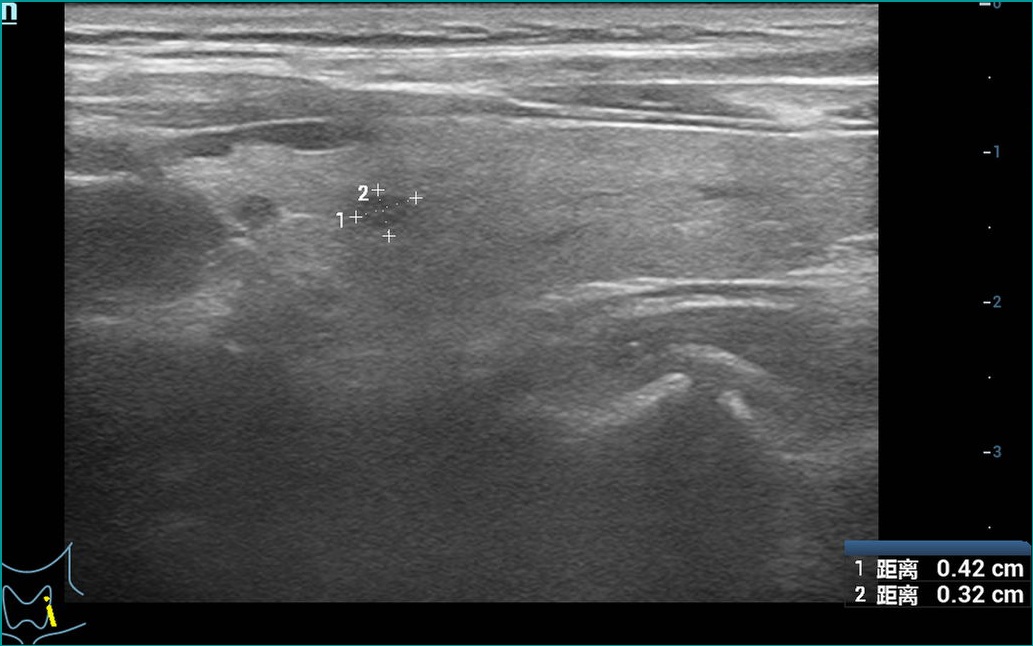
Neck ultrasound for thyroid disease.
Image 1: B-mode, longitudinal, calipers placed.
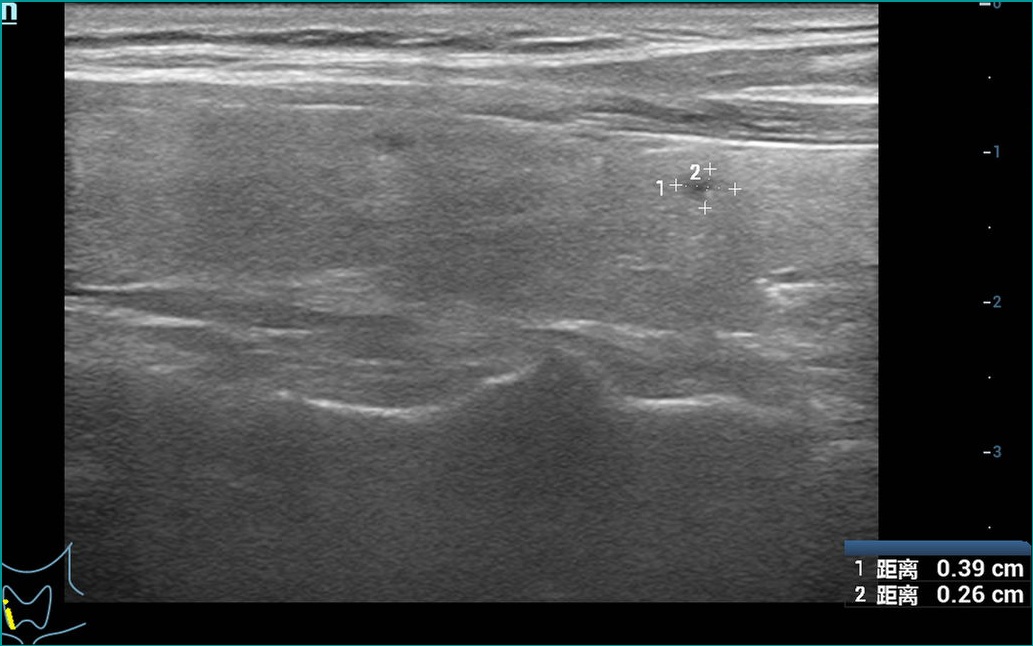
Image 2: B-mode, longitudinal, calipers placed.
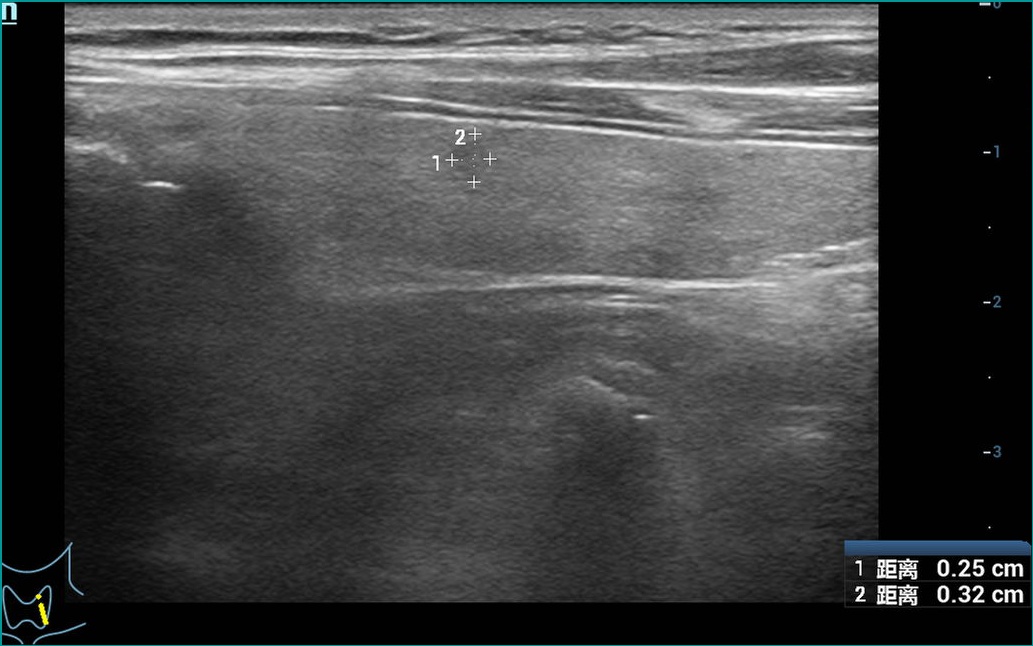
Image 3: B-mode, longitudinal, calipers placed.
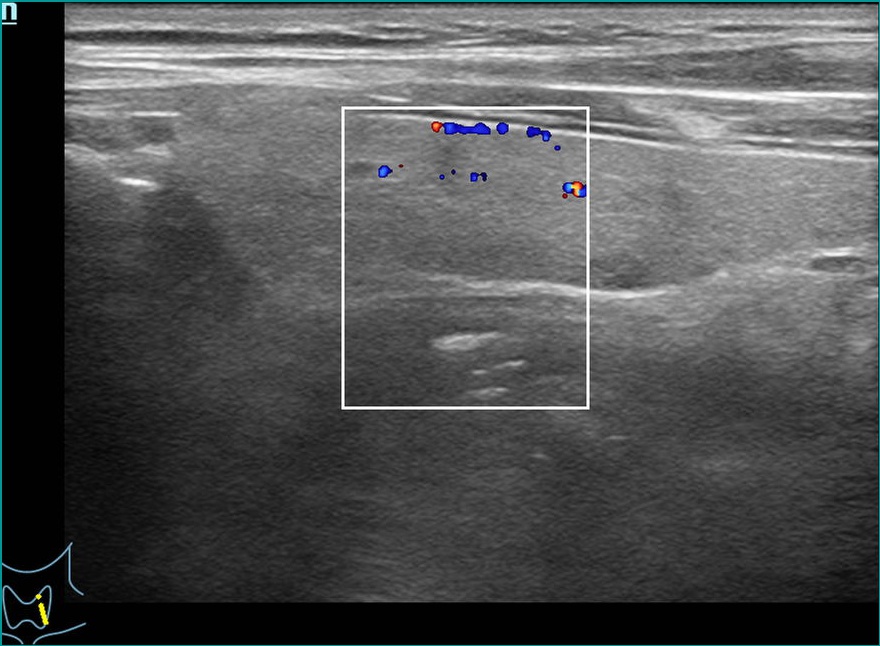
Image 4: Doppler mode, longitudinal.
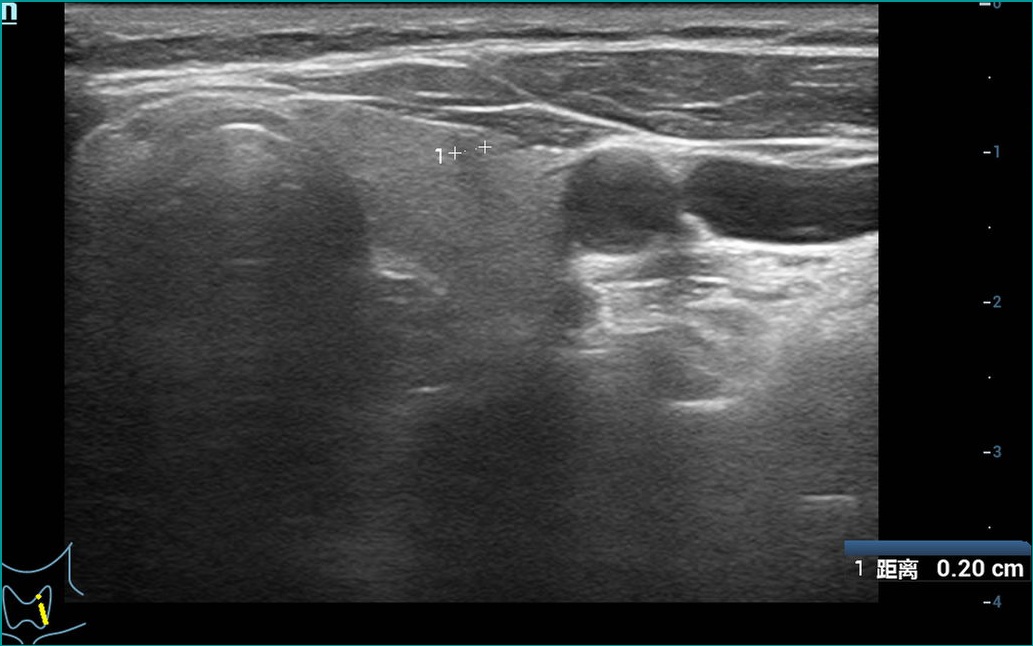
Image 5: B-mode, calipers placed.
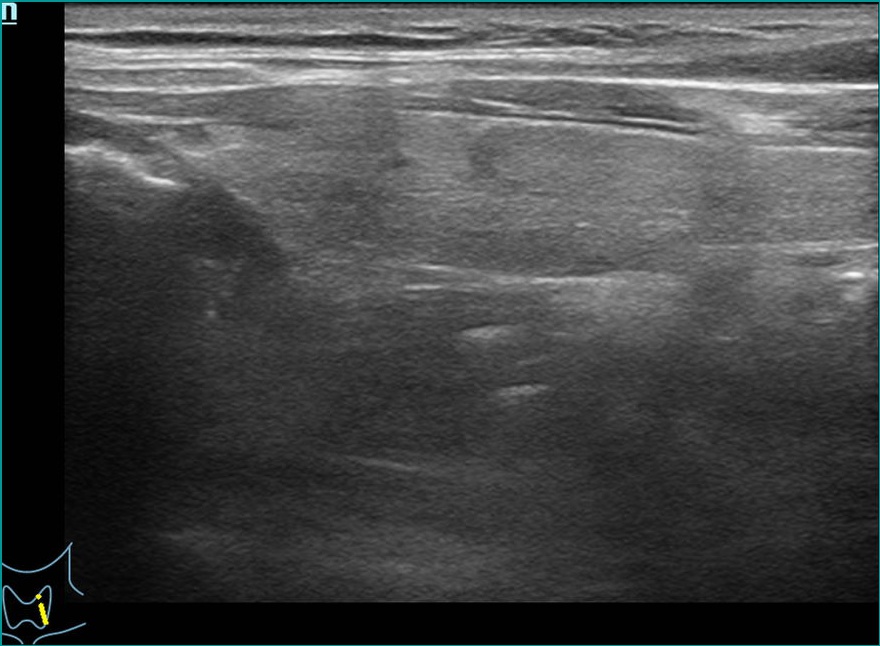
Image 6: B-mode, longitudinal.
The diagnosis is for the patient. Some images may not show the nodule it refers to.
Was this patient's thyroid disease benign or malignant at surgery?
The thyroid tissue removed at surgery was benign on histology.